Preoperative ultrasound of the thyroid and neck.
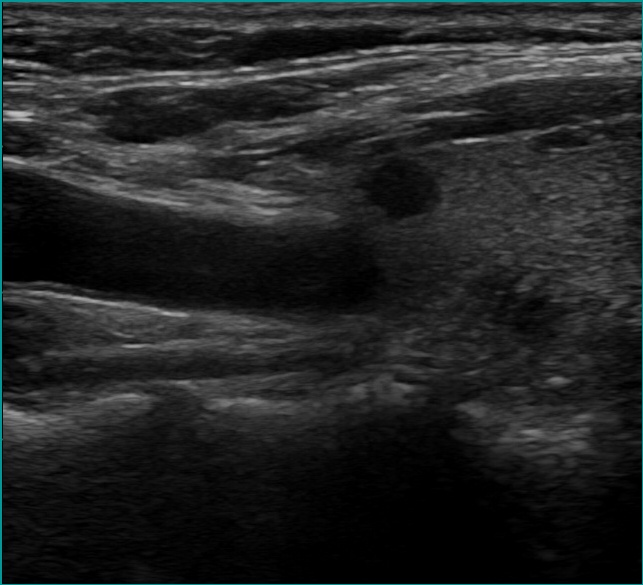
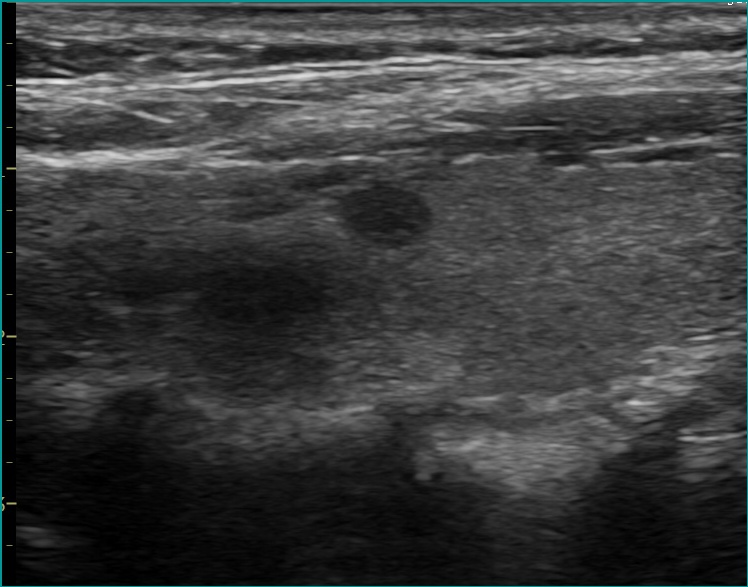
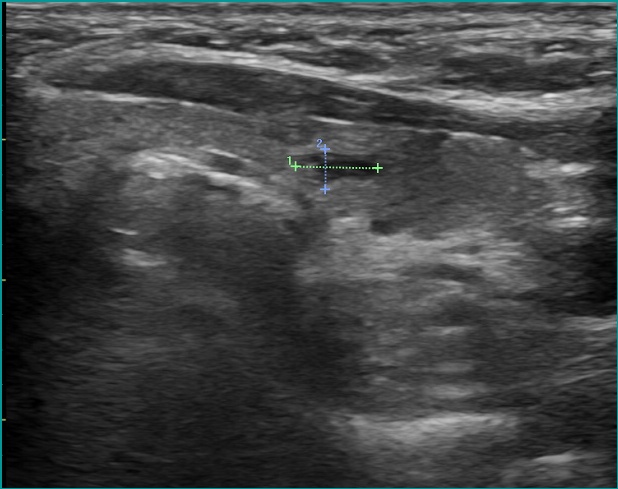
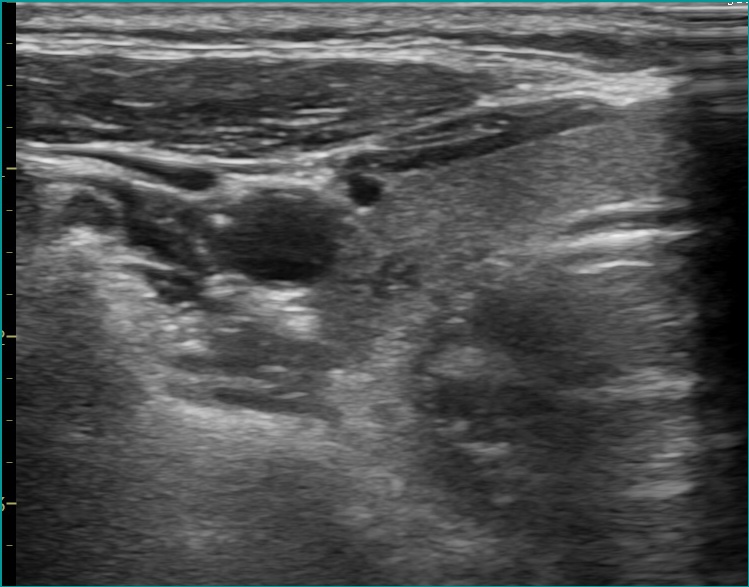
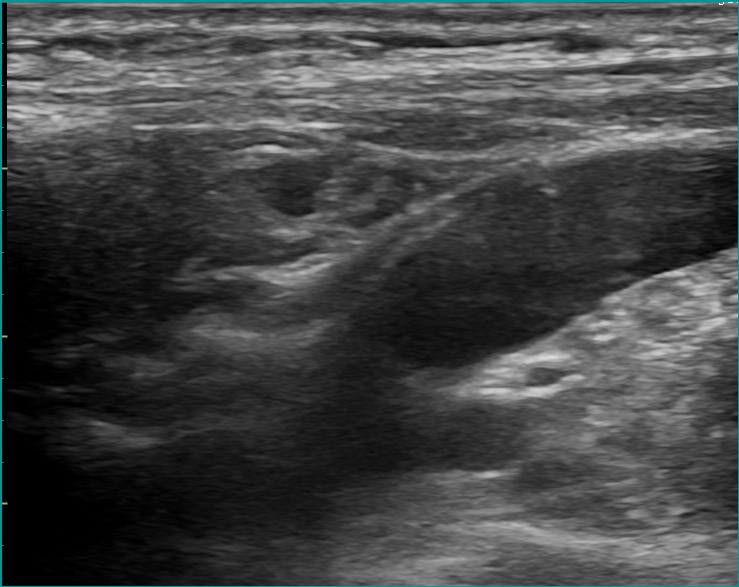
B-mode: all images. Transverse: image 4. Longitudinal: images 1 and 2. Calipers on image 3.
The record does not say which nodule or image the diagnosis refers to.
Pathology after thyroid surgery: malignant.